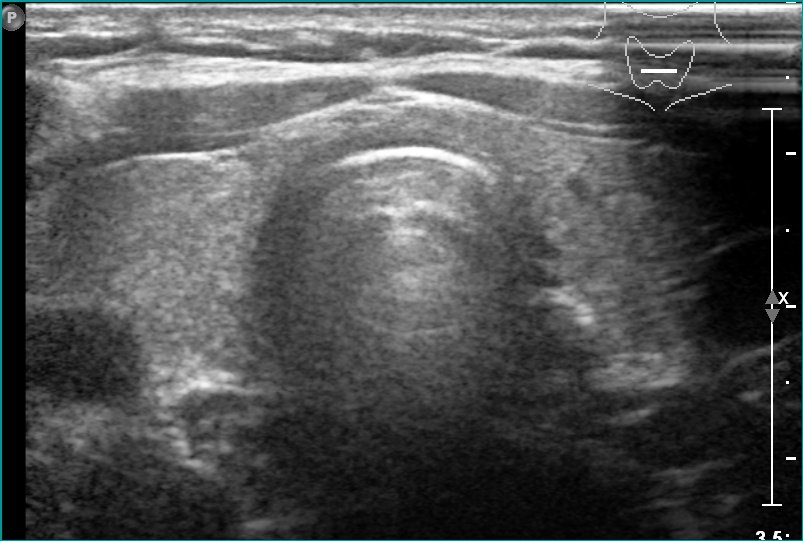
Neck ultrasound for thyroid disease.
Image 1: B-mode, transverse.
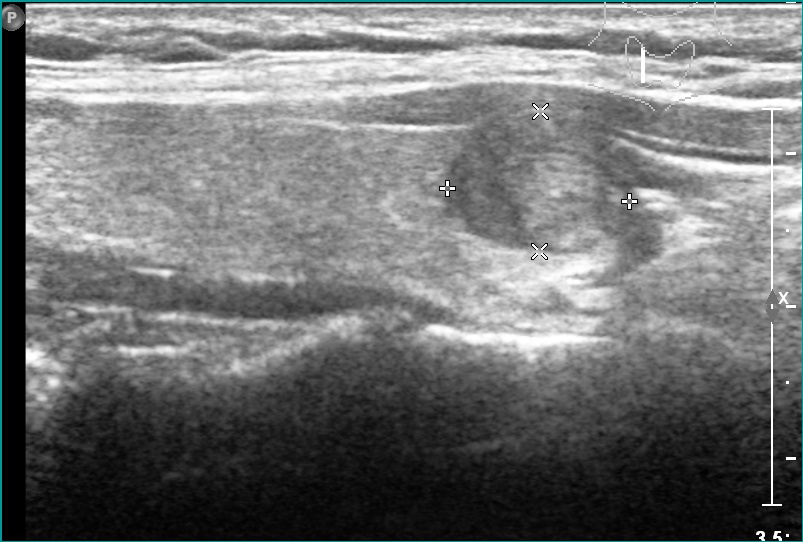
Image 2: B-mode, longitudinal, calipers placed.
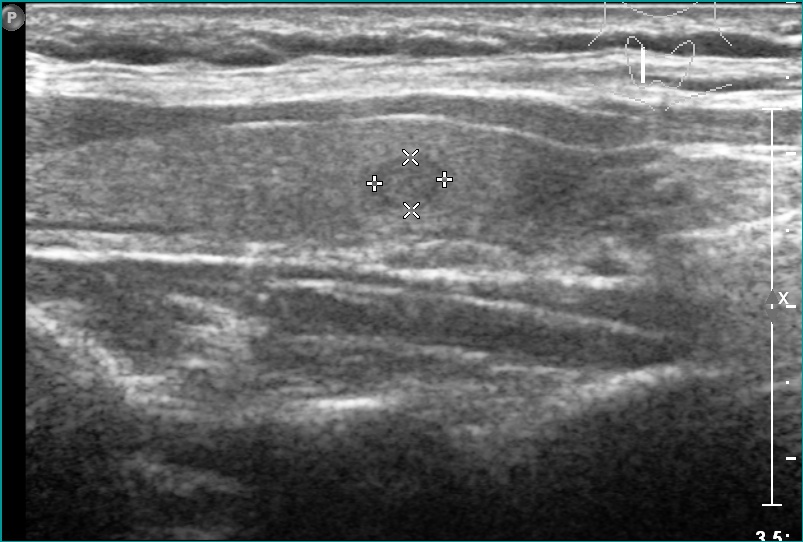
Image 3: B-mode, longitudinal, calipers placed.
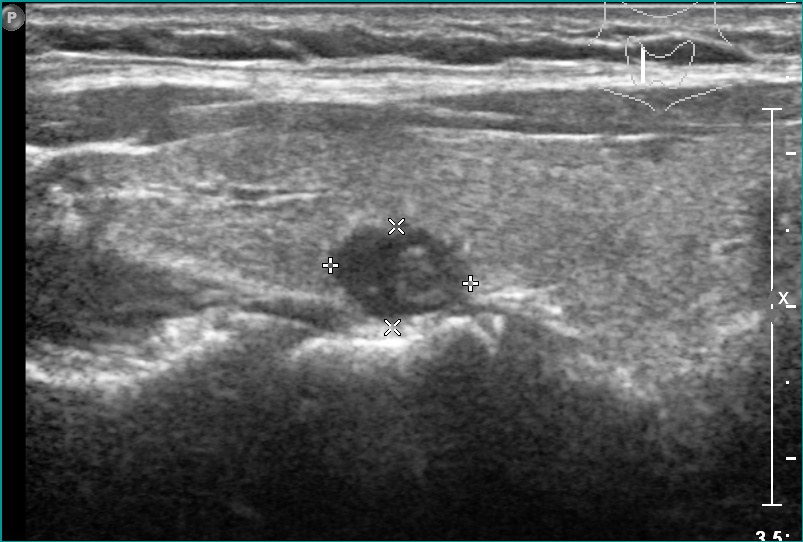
Image 4: B-mode, longitudinal, calipers placed.
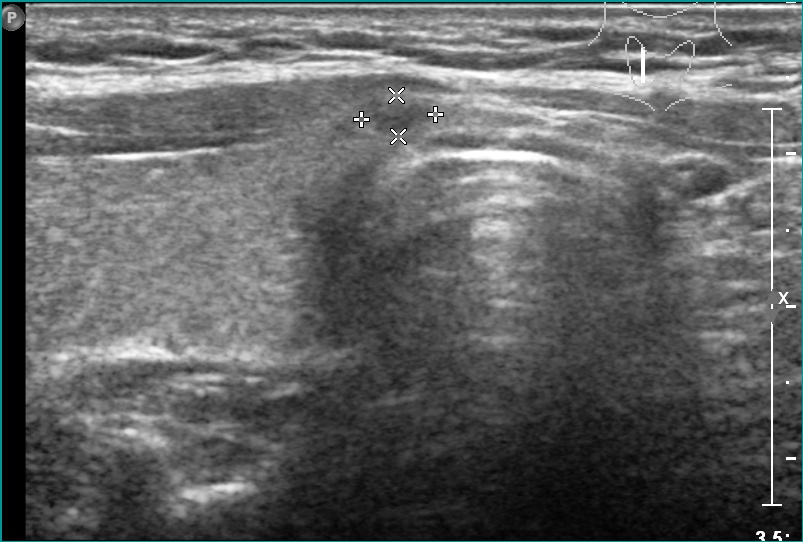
Image 5: B-mode, calipers placed.
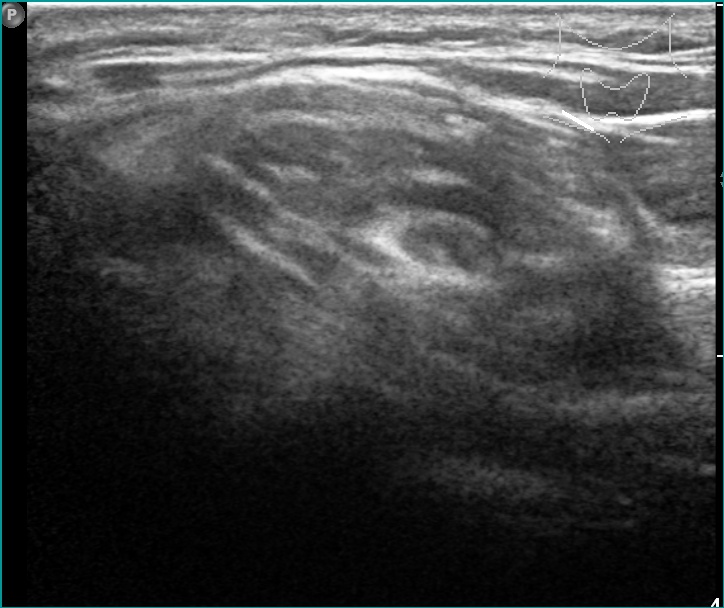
Image 6: B-mode.
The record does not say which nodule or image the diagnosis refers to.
The patient had thyroid surgery, and histology showed a malignant tumour.